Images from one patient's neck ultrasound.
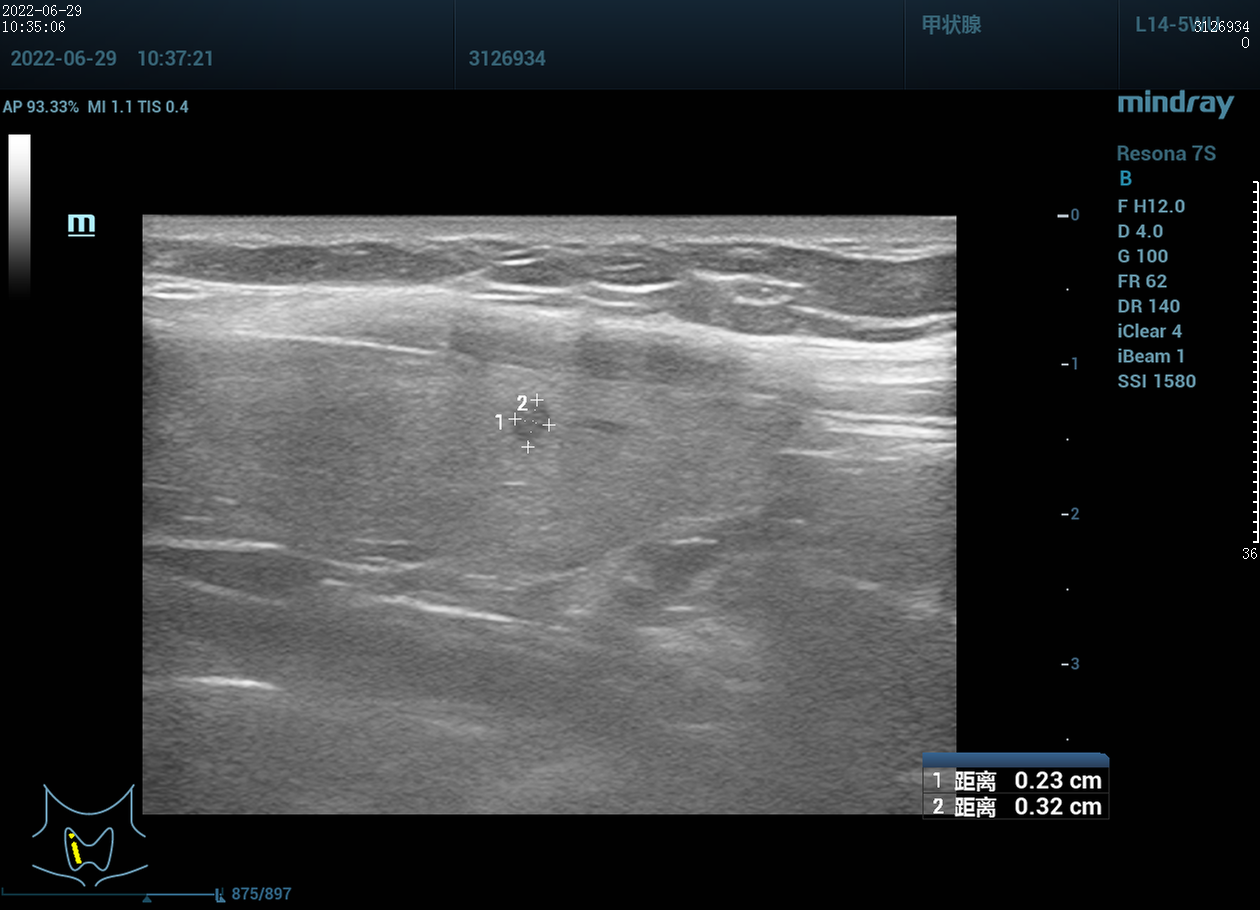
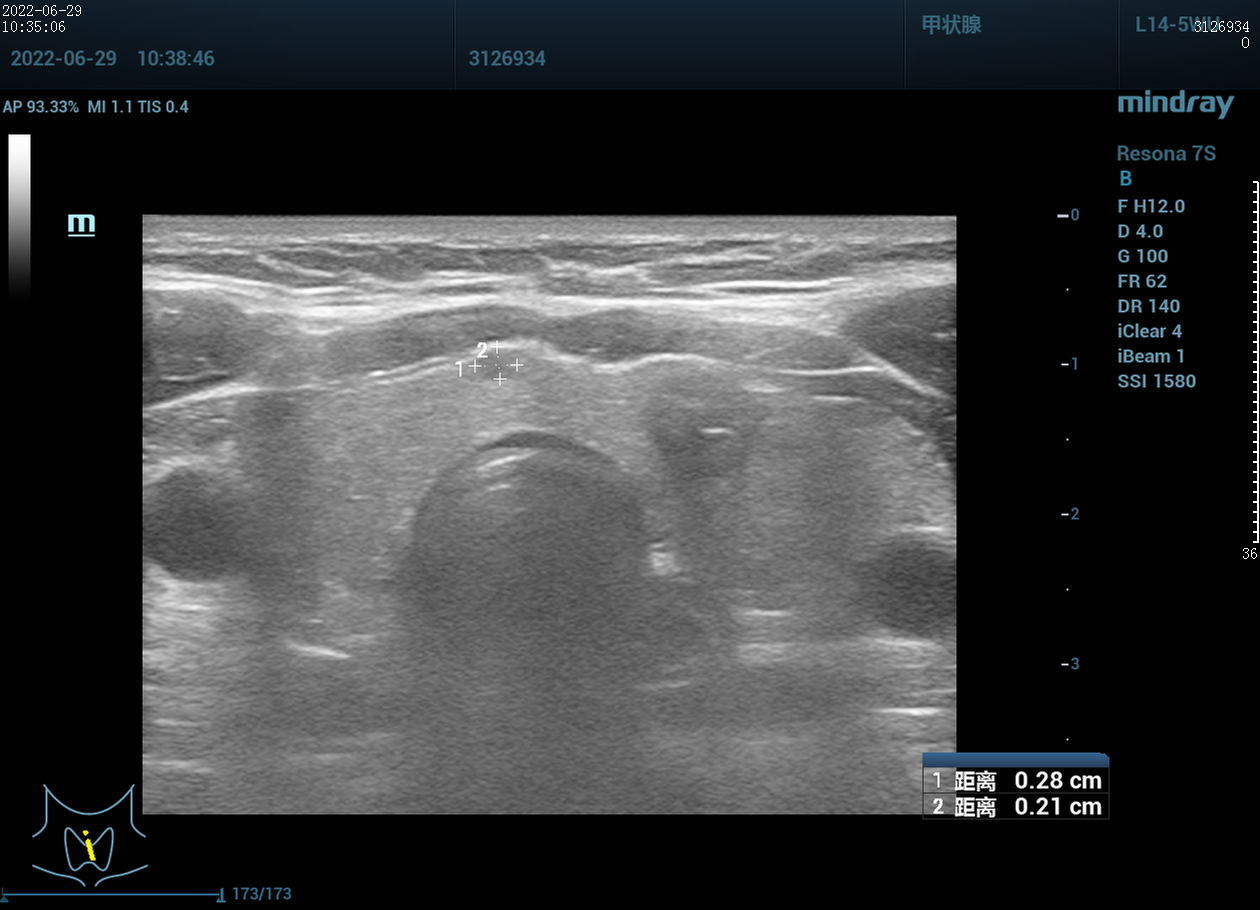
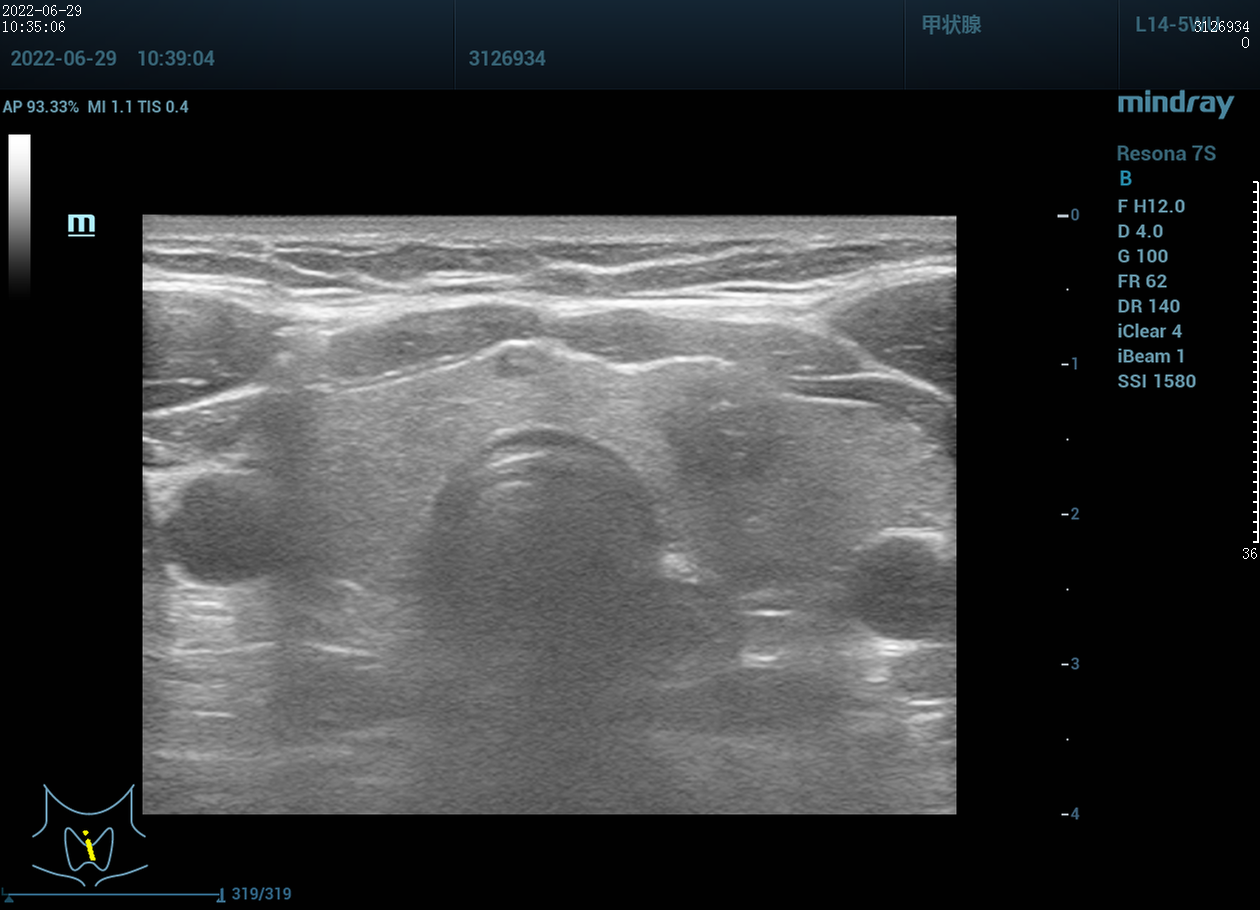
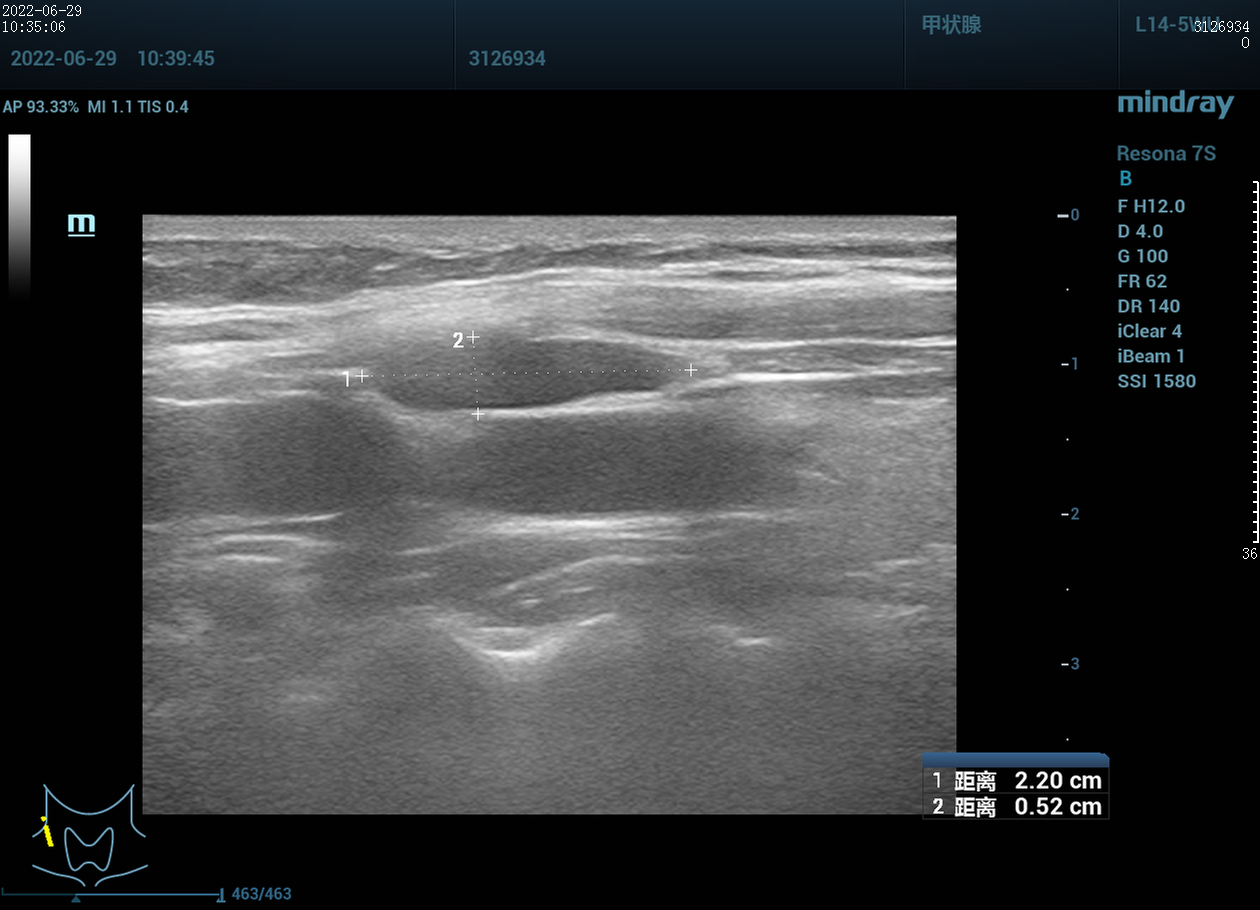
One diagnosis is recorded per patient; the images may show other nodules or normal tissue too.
{"images": [{"image": 1, "mode": "B-mode", "plane": "longitudinal", "calipers": true}, {"image": 2, "mode": "B-mode", "plane": "transverse", "calipers": true}, {"image": 3, "mode": "B-mode", "plane": null, "calipers": false}, {"image": 4, "mode": "B-mode", "plane": null, "calipers": true}], "surgical_pathology": "malignant"}